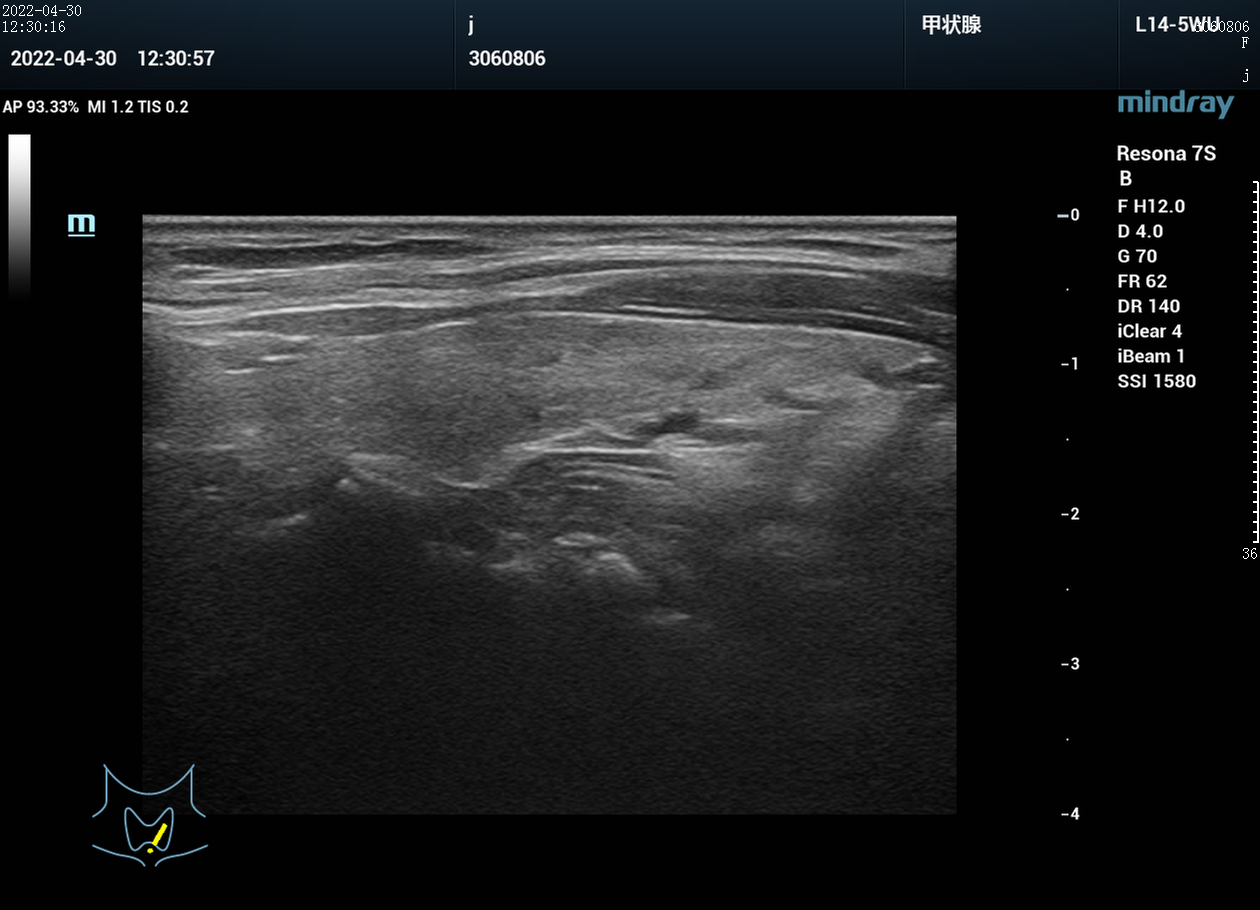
Thyroid and neck sonography.
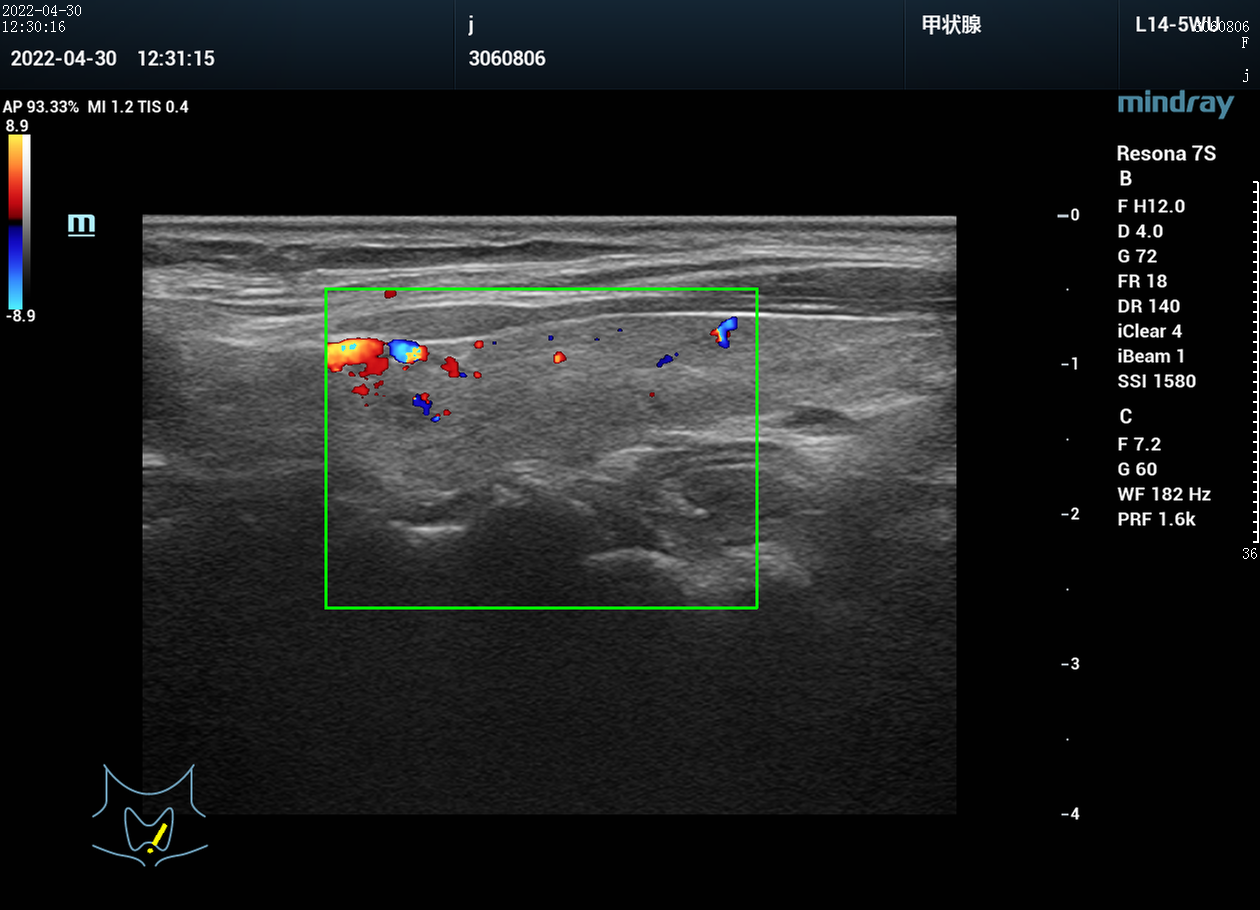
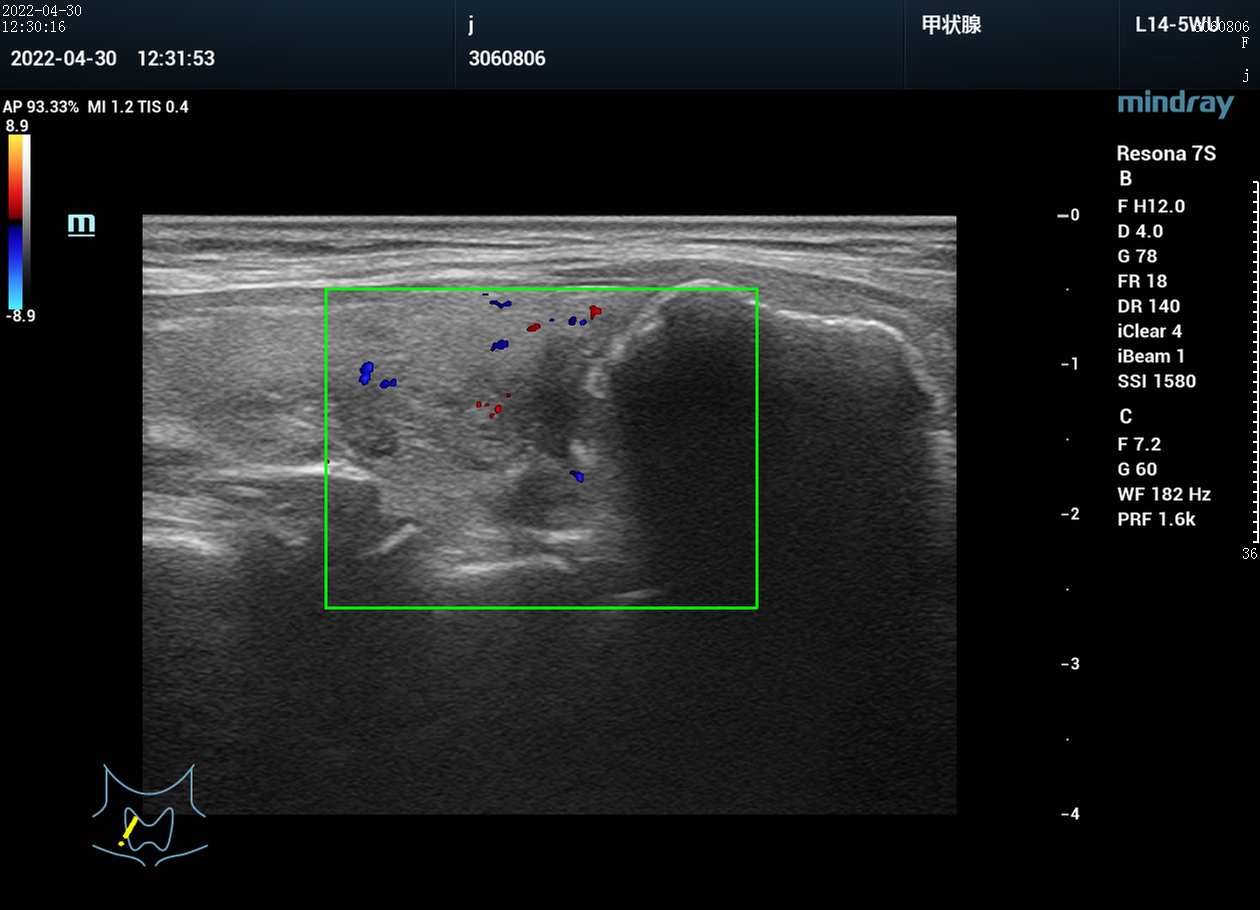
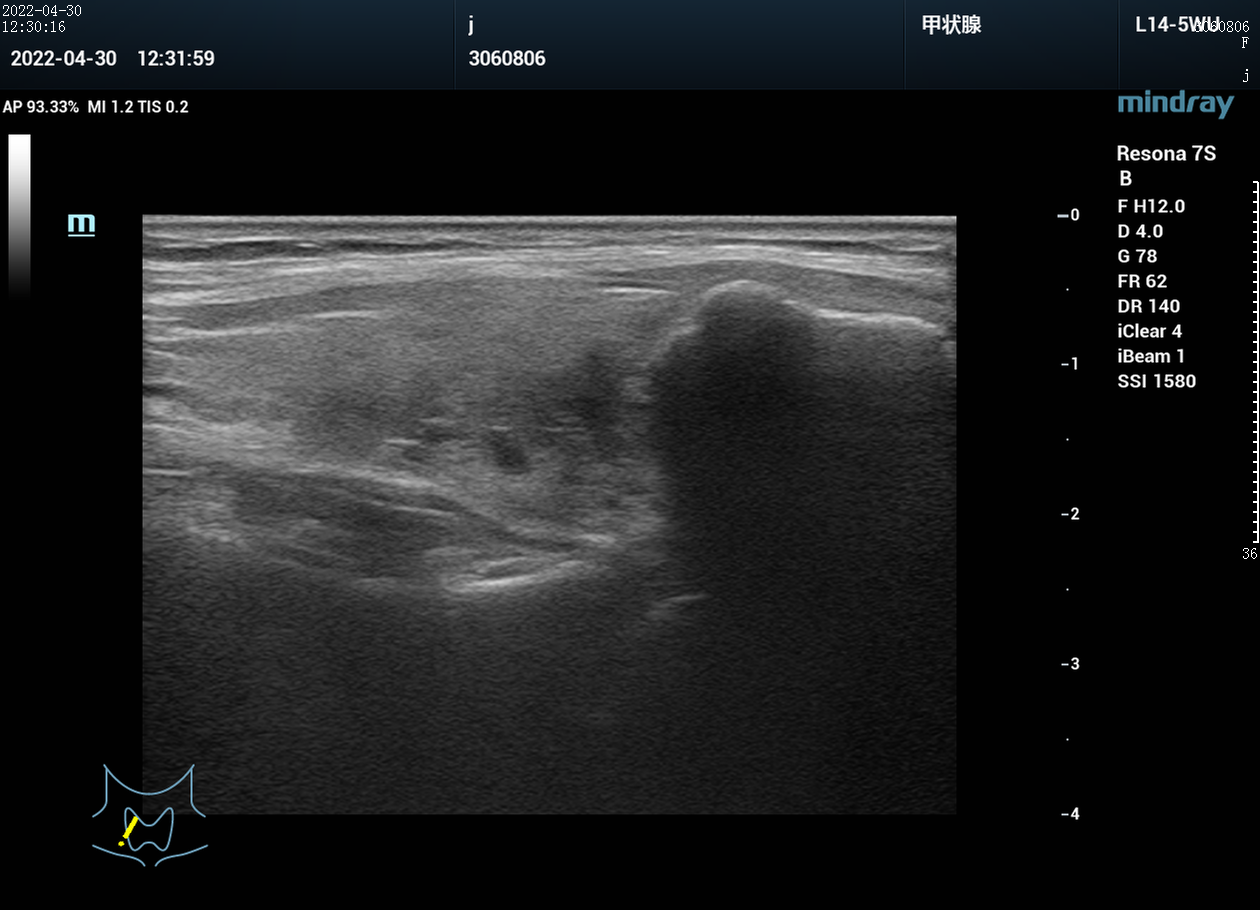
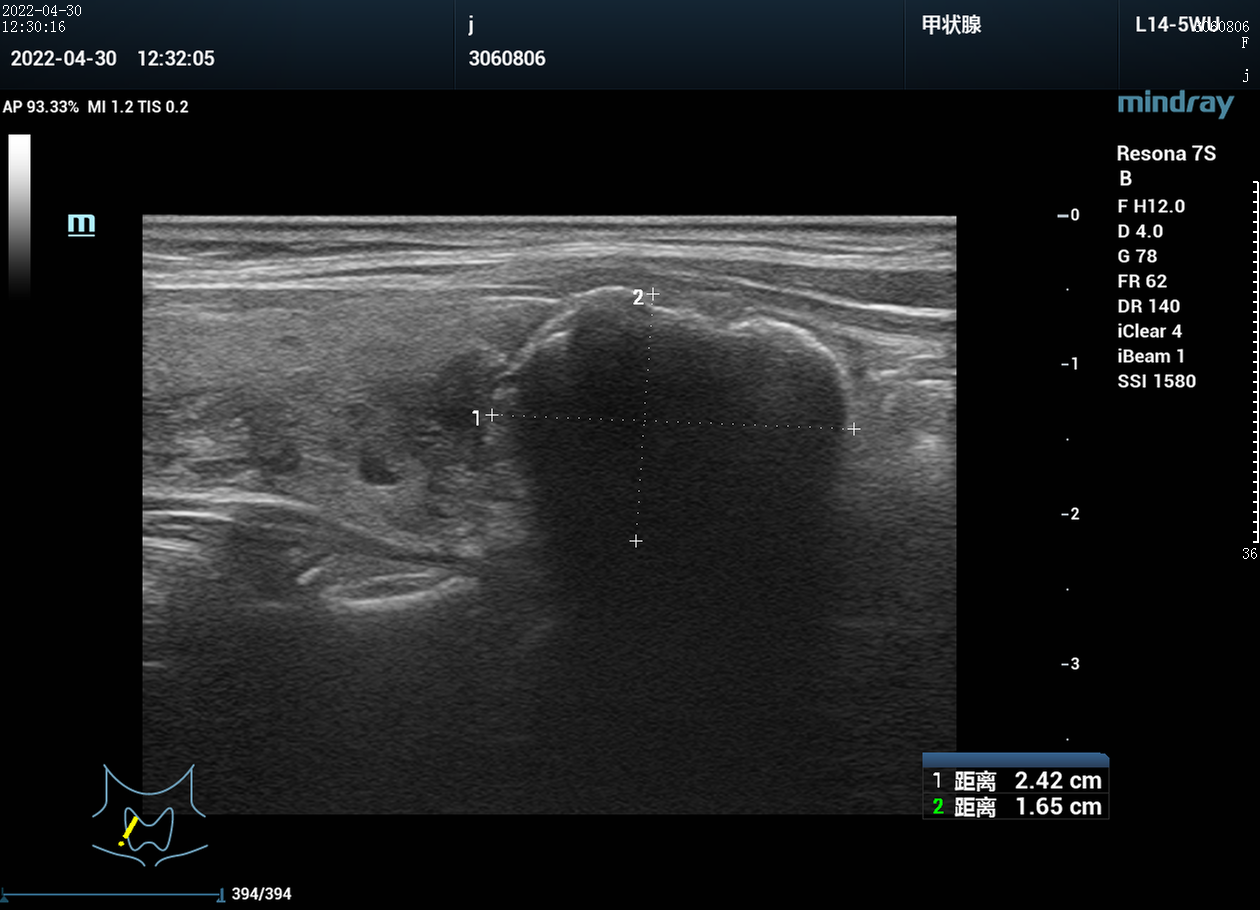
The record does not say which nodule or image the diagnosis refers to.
{"images": [{"image": 1, "mode": "B-mode", "plane": null, "calipers": false}, {"image": 2, "mode": "colour Doppler", "plane": "longitudinal", "calipers": false}, {"image": 3, "mode": "colour Doppler", "plane": null, "calipers": false}, {"image": 4, "mode": "B-mode", "plane": null, "calipers": false}, {"image": 5, "mode": "B-mode", "plane": null, "calipers": true}], "surgical_pathology": "benign"}